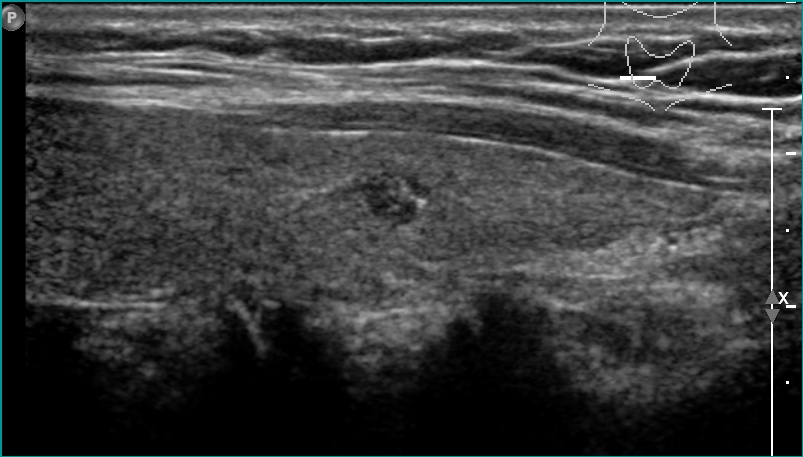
Neck ultrasound for thyroid disease.
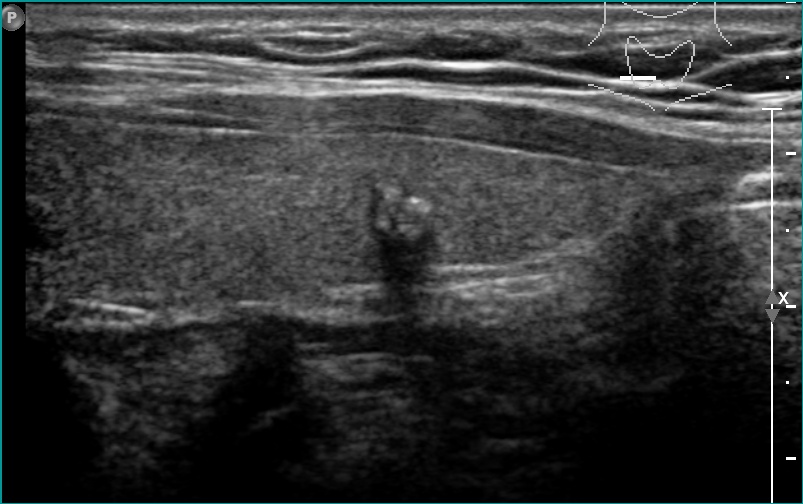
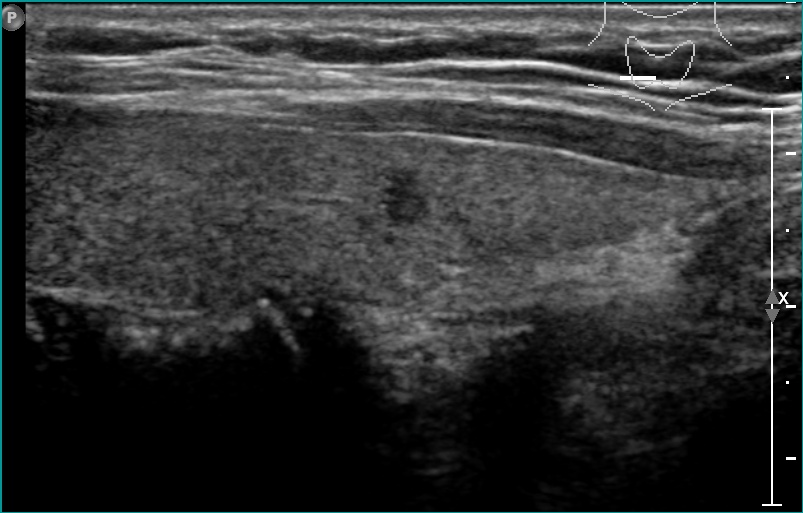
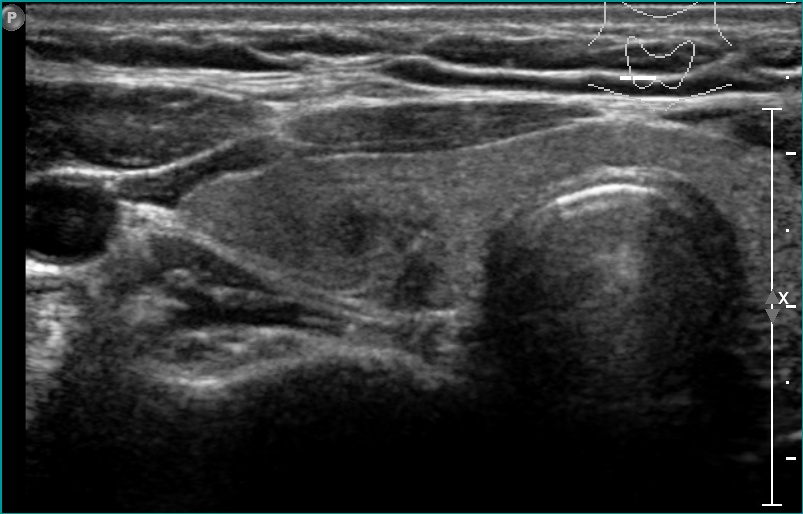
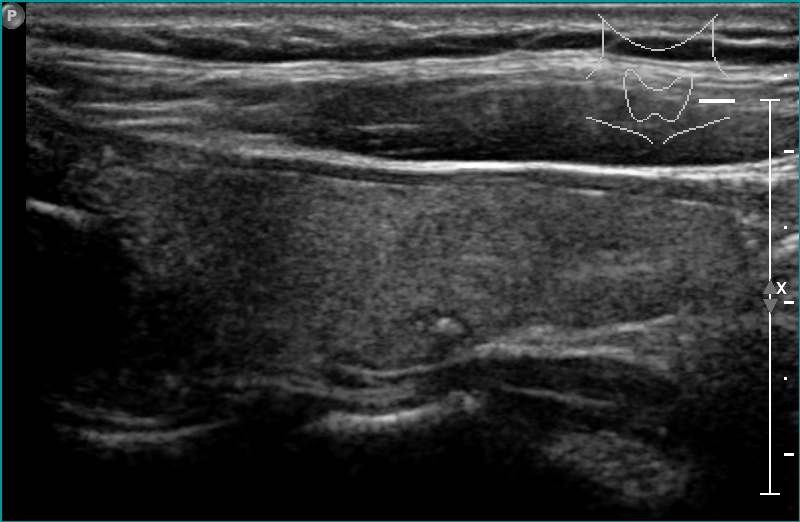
Grey-scale: all images. Transverse: image 4. No calipers are shown.
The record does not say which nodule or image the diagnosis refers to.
The thyroid tissue removed at surgery was malignant on histology.